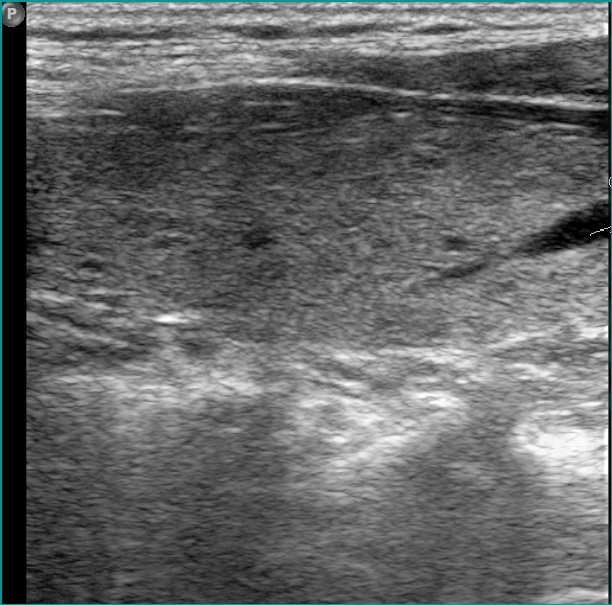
Thyroid sonography.
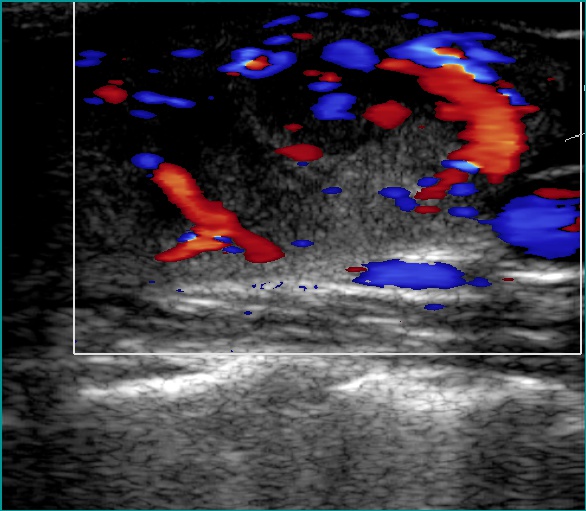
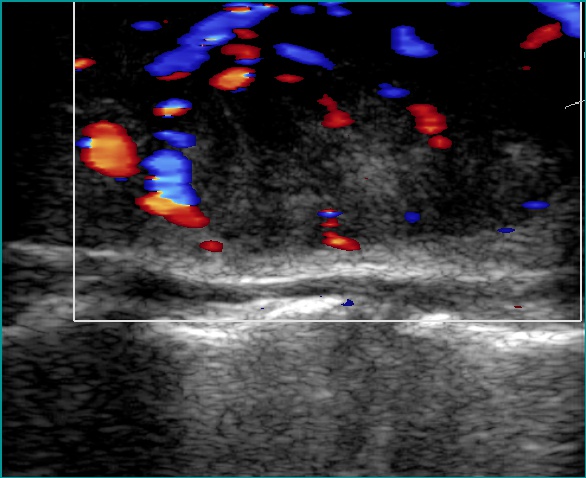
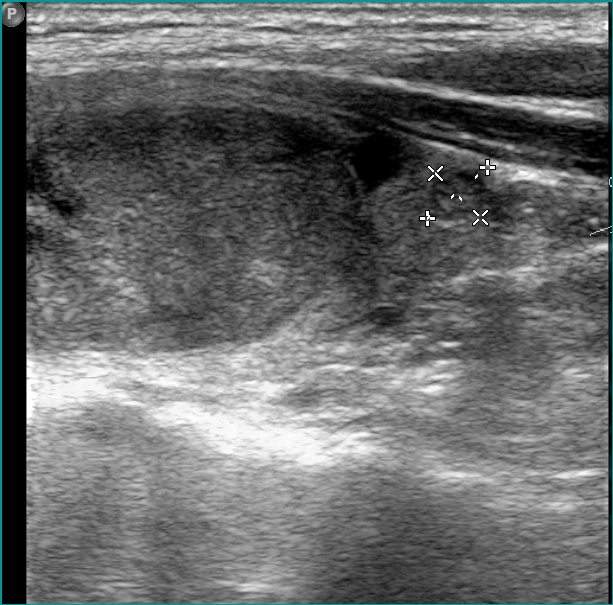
B-mode: images 1 and 4. Colour Doppler: images 2 and 3. Longitudinal: images 1 and 4. Calipers are placed on image 4.
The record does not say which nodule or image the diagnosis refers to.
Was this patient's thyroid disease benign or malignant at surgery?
The patient had thyroid surgery, and histology showed benign disease.